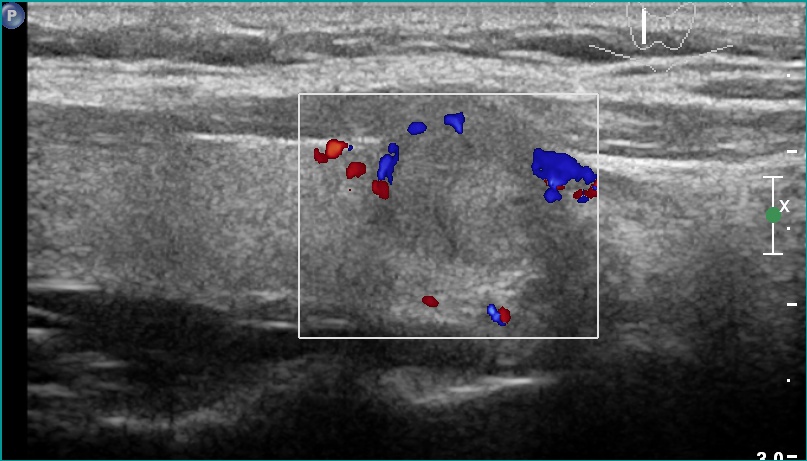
Thyroid and neck sonography.
Image 1: Colour flow Doppler, longitudinal.
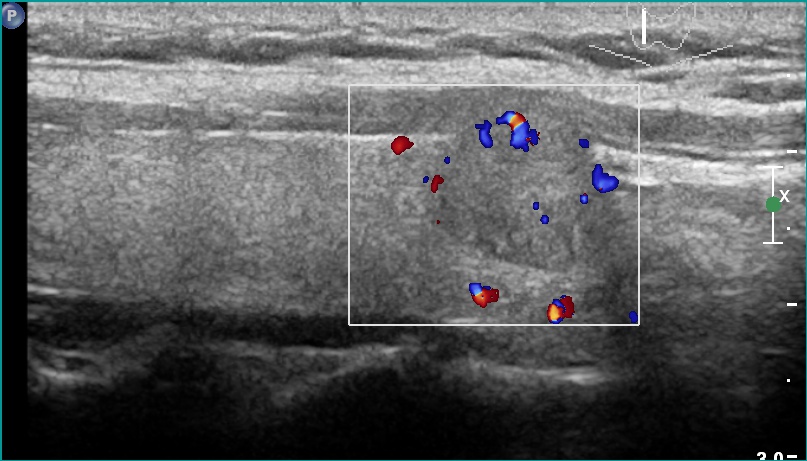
Image 2: Colour flow Doppler, longitudinal.
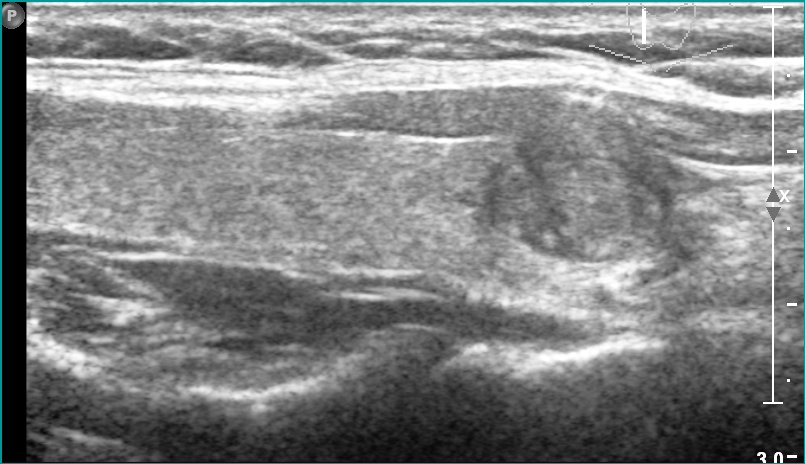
Image 3: Grey-scale, longitudinal.
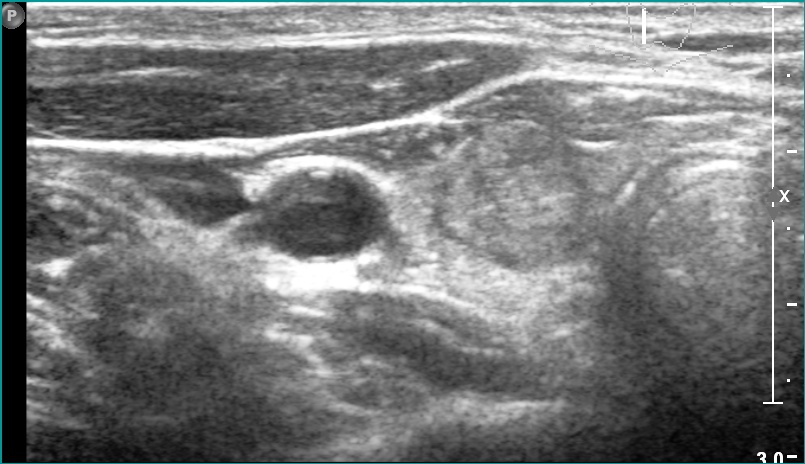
Image 4: Grey-scale, transverse.
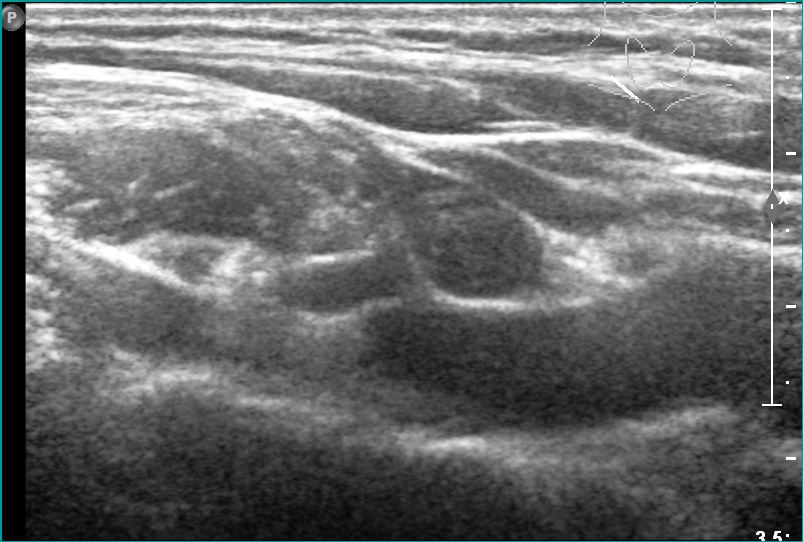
Image 5: Grey-scale.
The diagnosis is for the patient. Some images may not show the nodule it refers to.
Pathology after thyroid surgery: malignant.